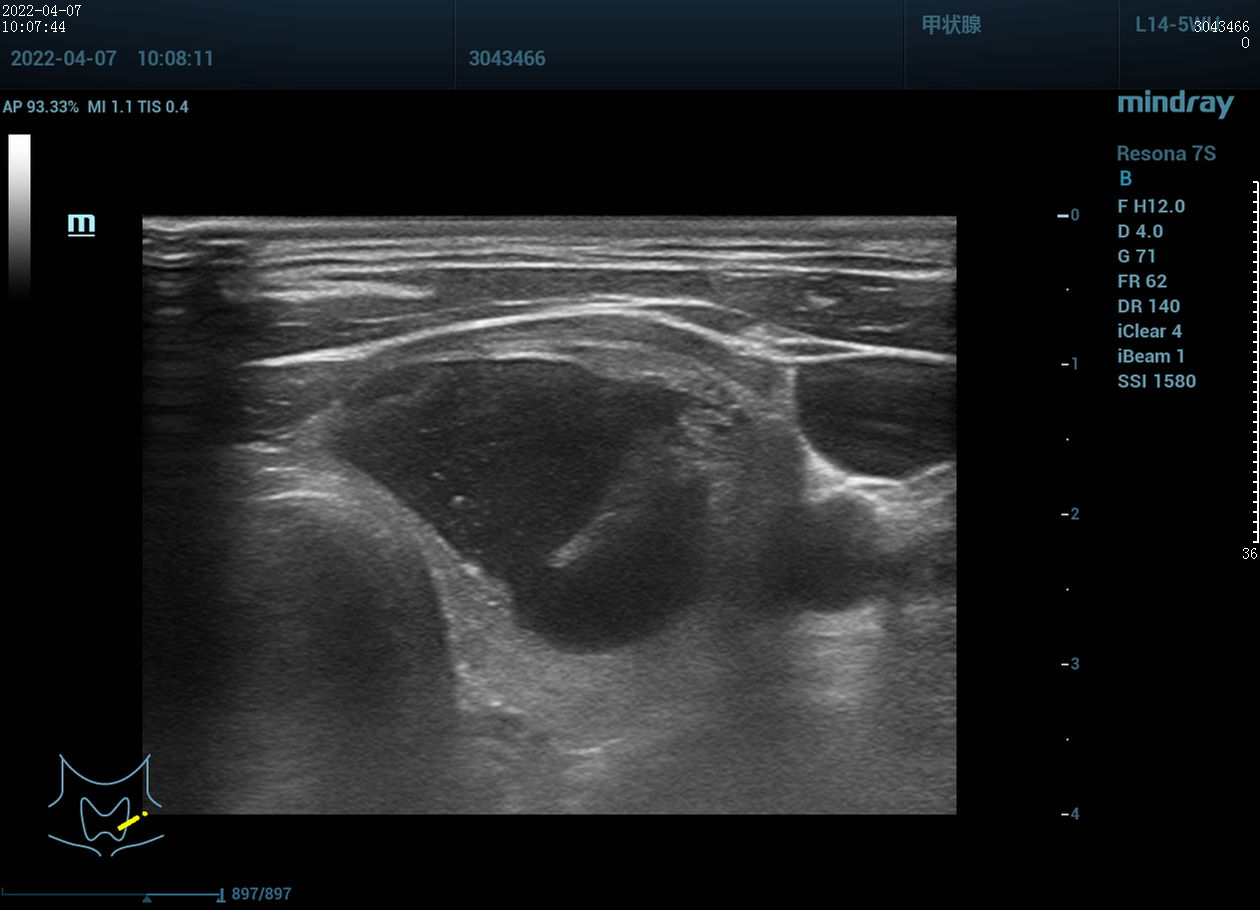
Thyroid ultrasound examination, with neck views.
Image 1: Grey-scale.
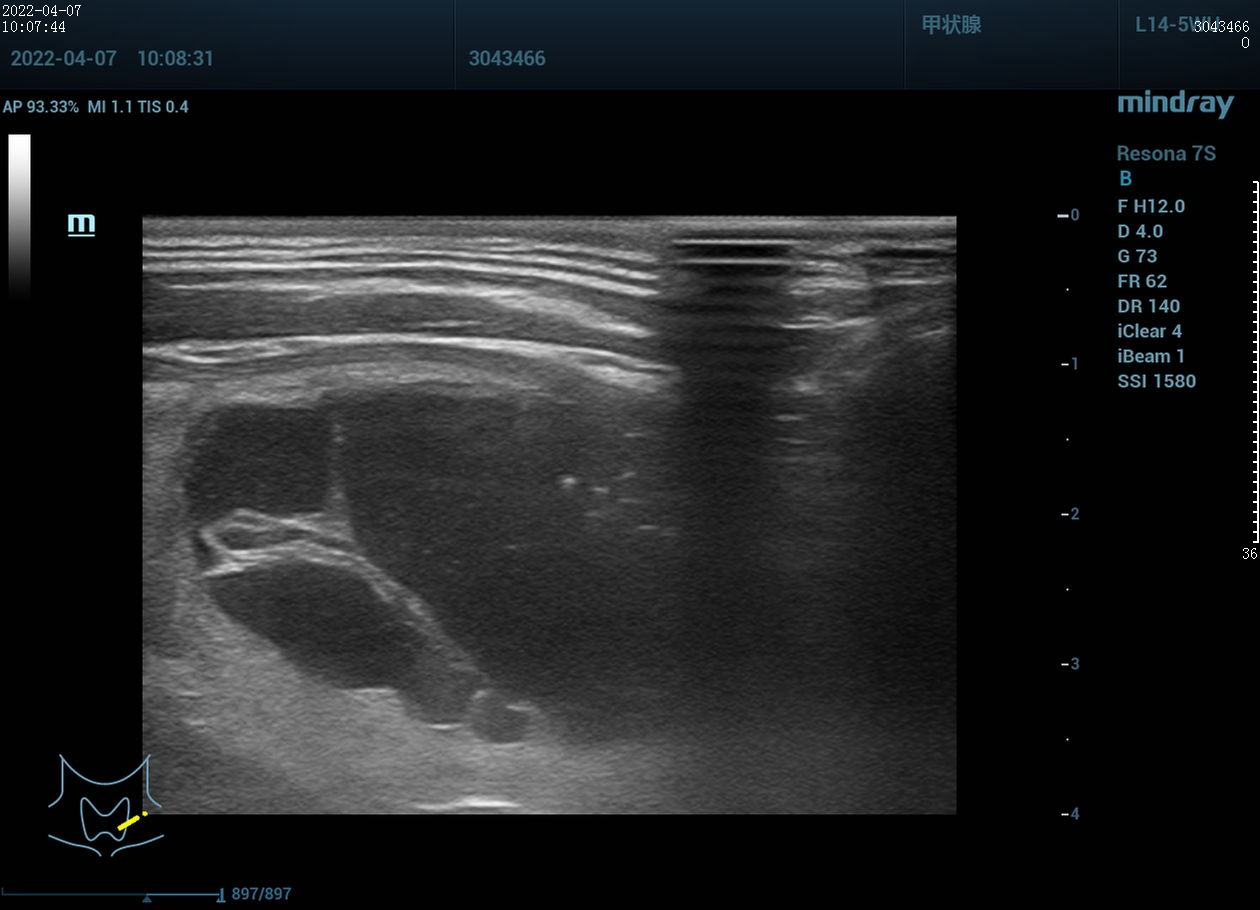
Image 2: Grey-scale.
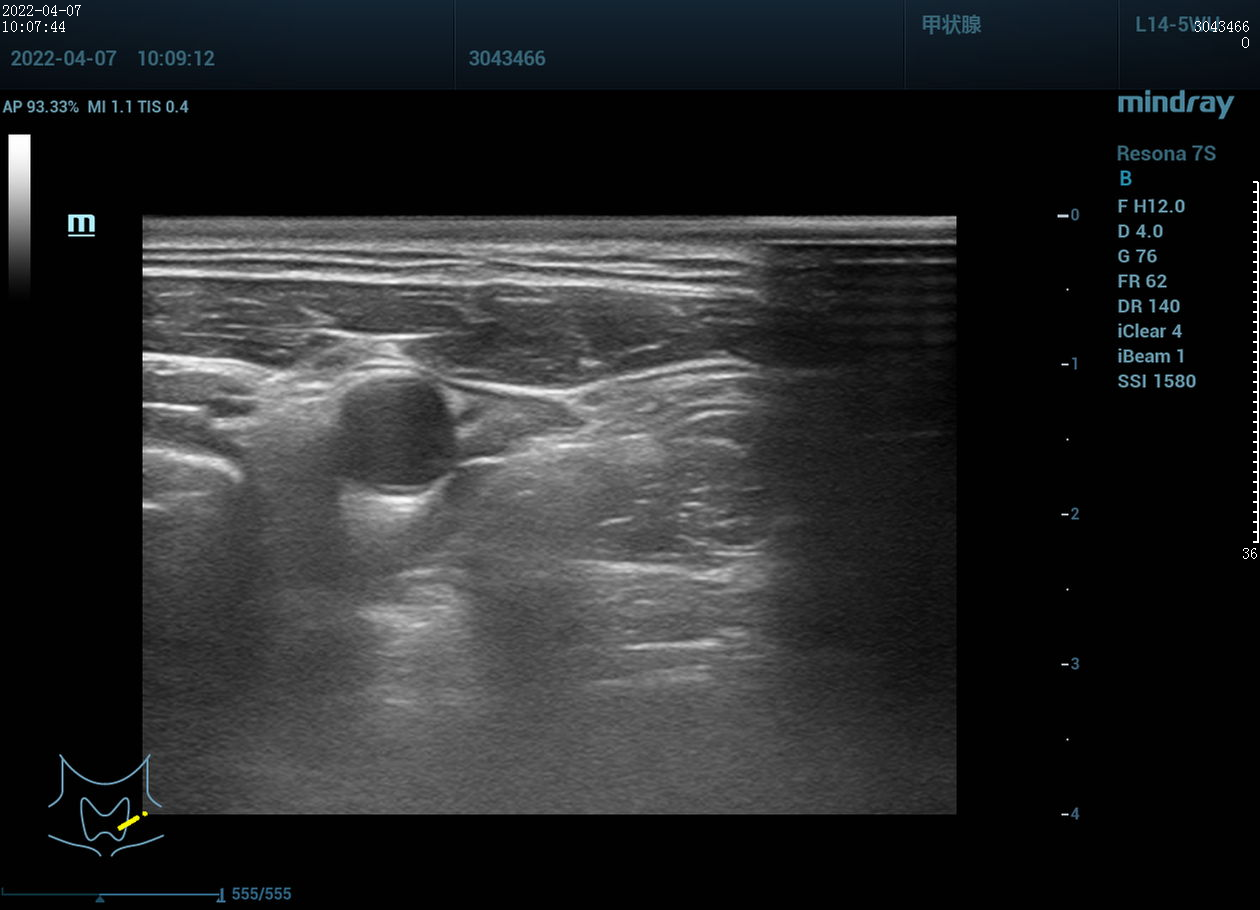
Image 3: Grey-scale.
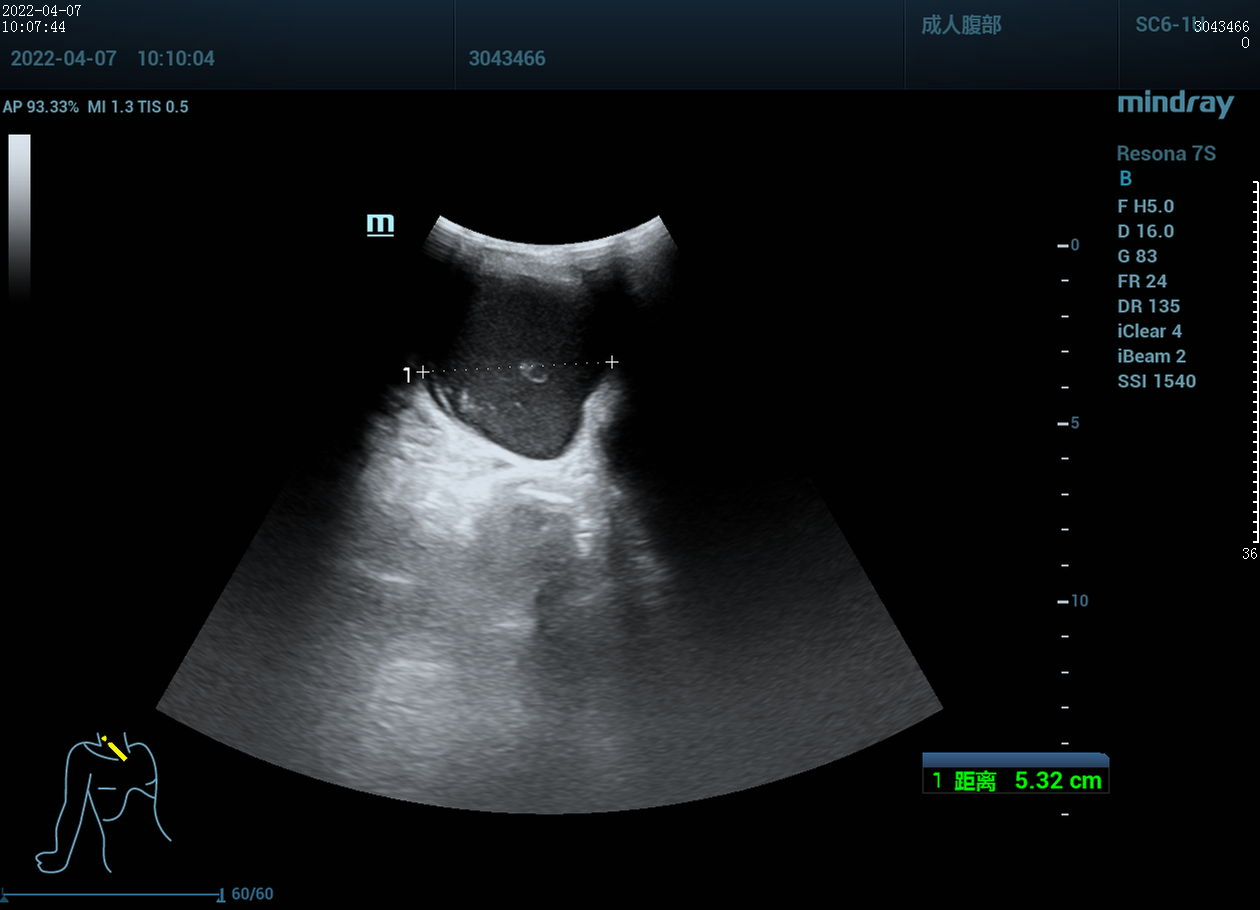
Image 4: Grey-scale, with calipers.
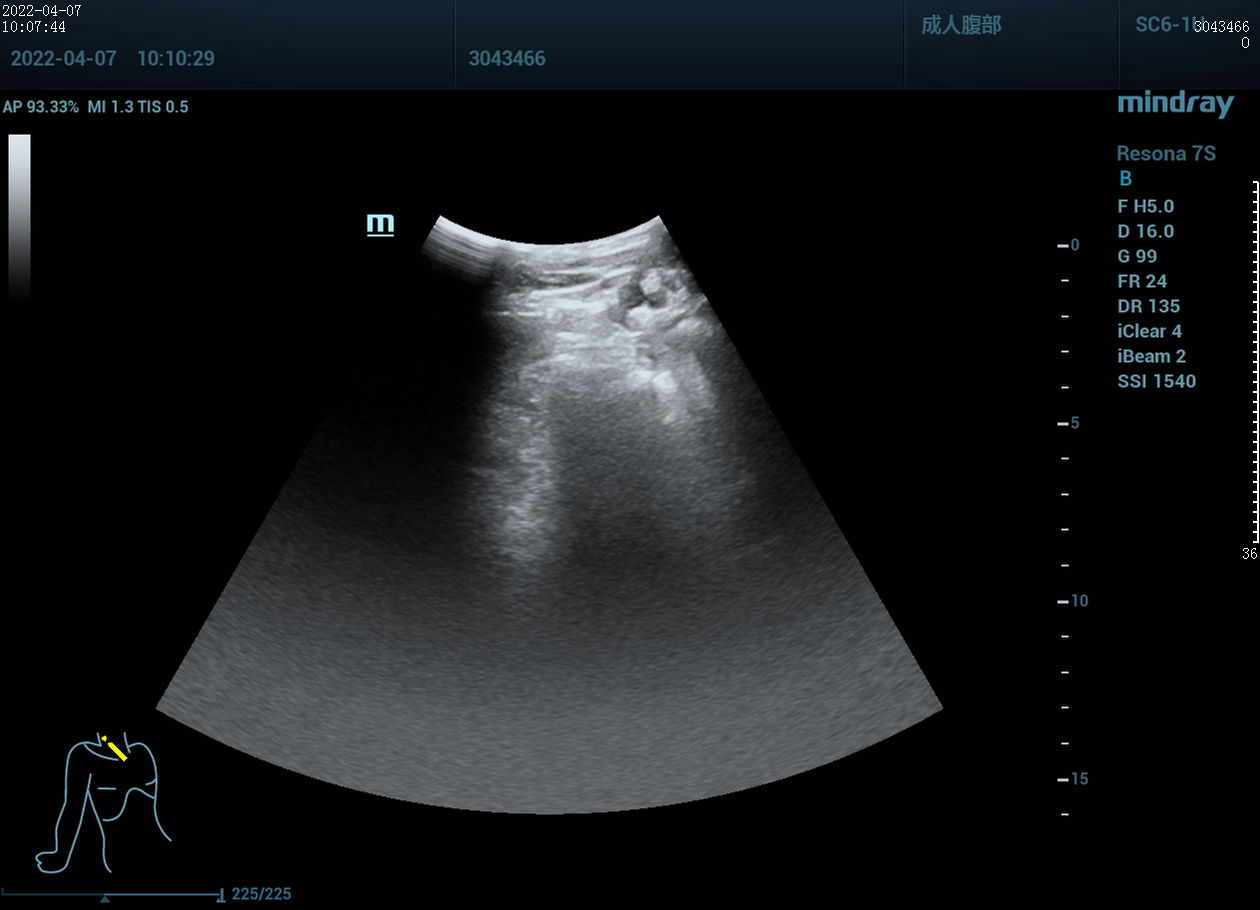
Image 5: Grey-scale.
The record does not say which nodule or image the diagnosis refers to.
Final histological diagnosis after thyroidectomy: benign.